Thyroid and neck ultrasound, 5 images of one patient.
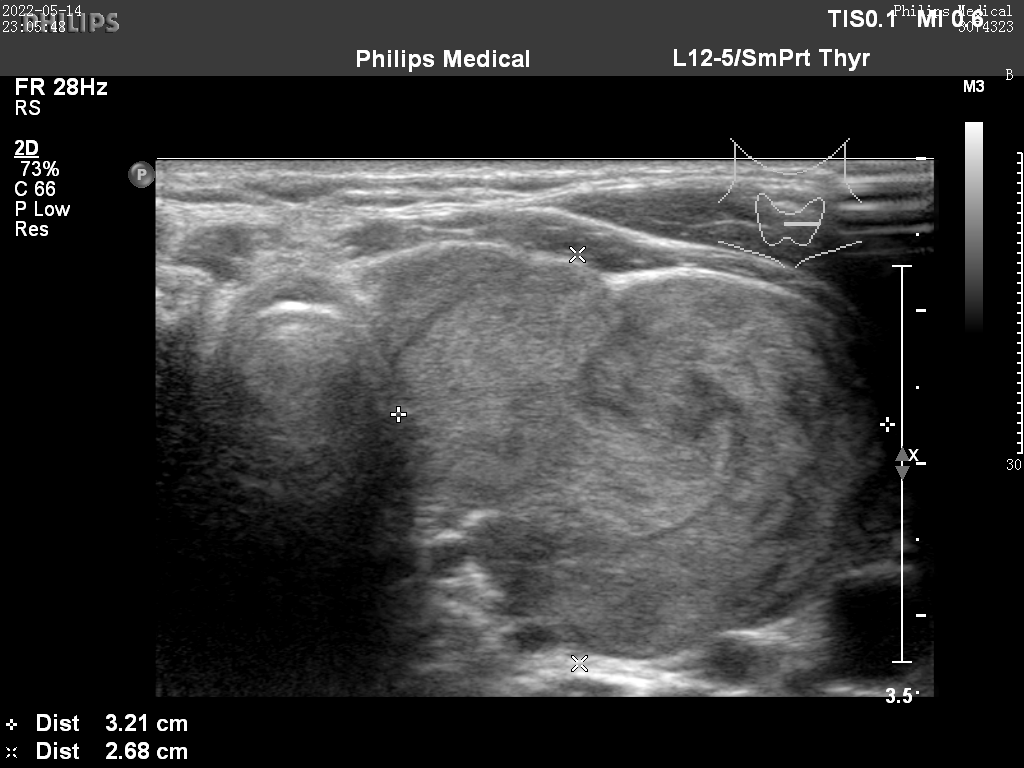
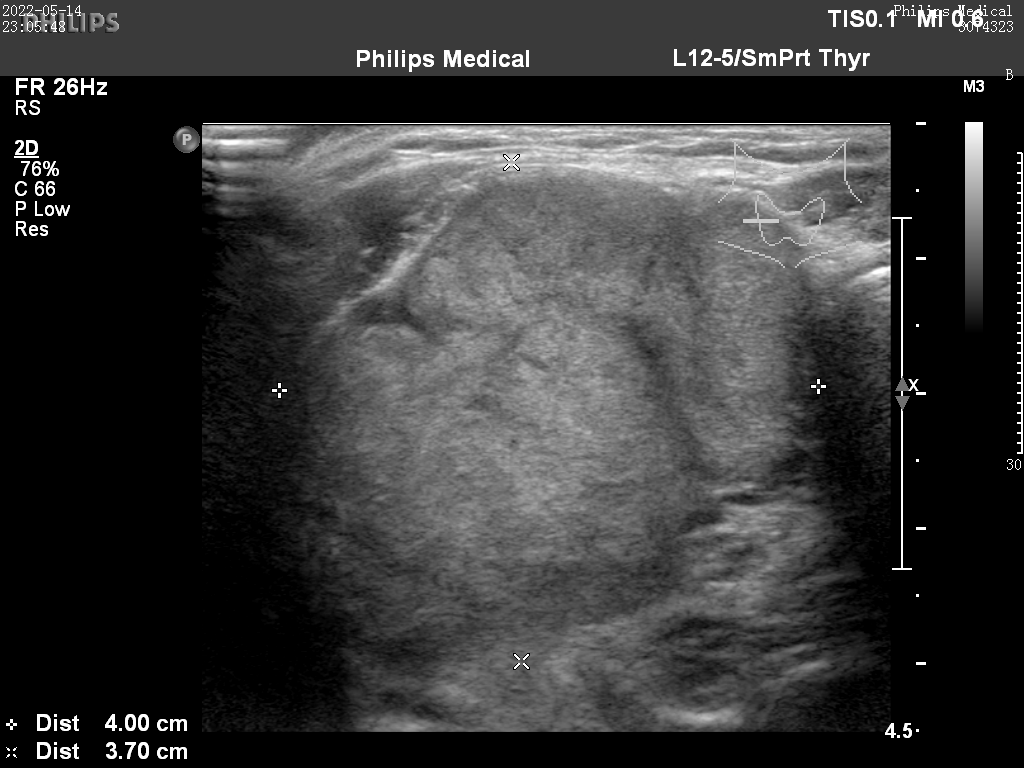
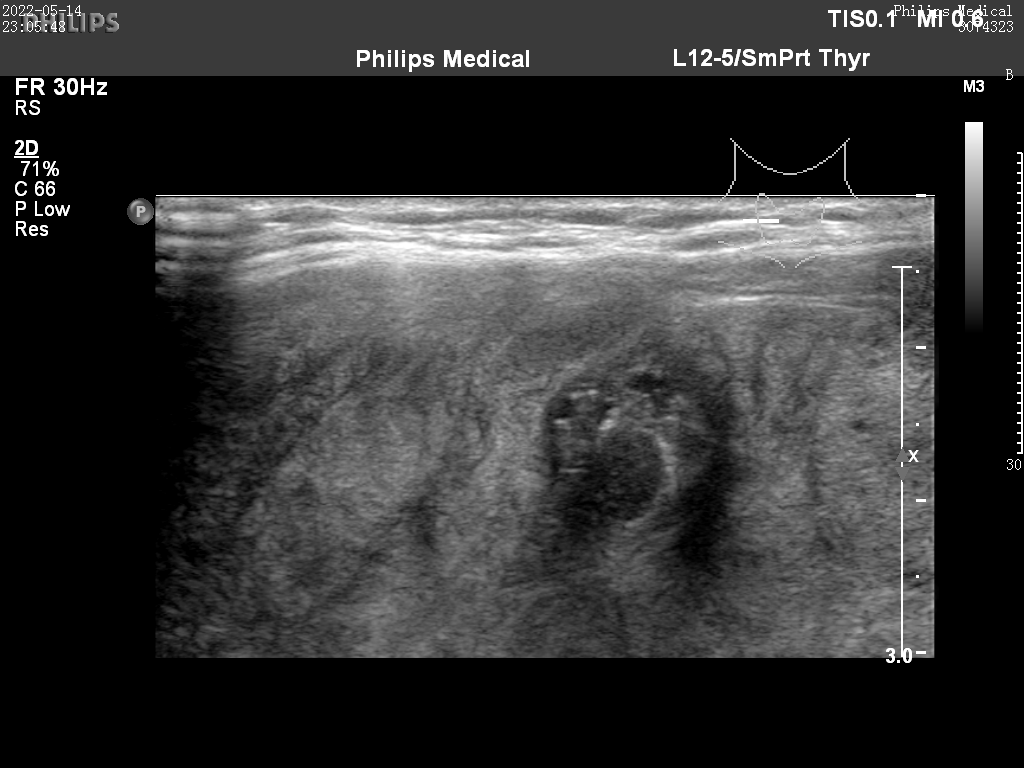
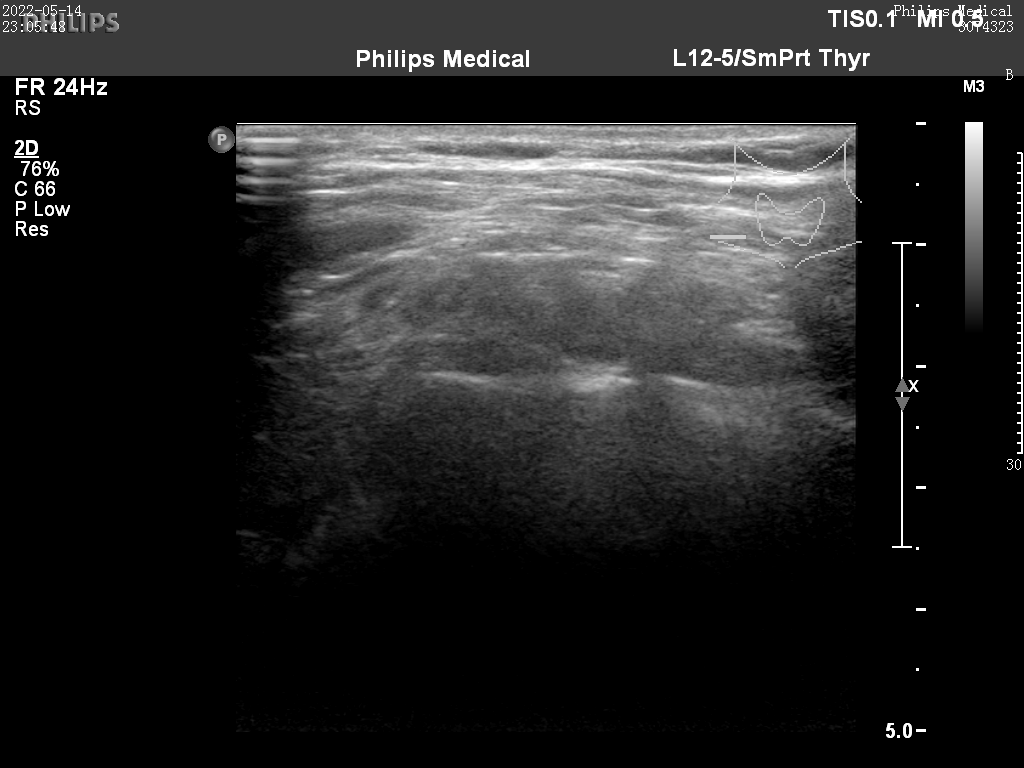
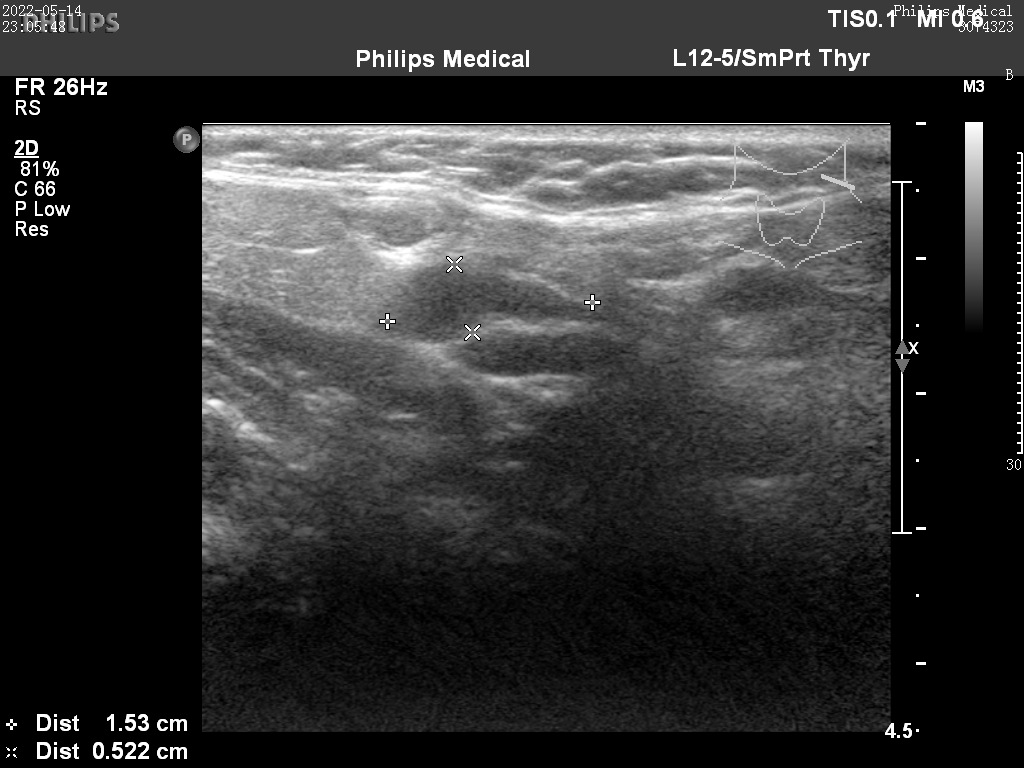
B-mode: all images. Transverse: image 1. Calipers on images 1, 2 and 5.
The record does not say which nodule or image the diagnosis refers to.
Final histological diagnosis after thyroidectomy: benign.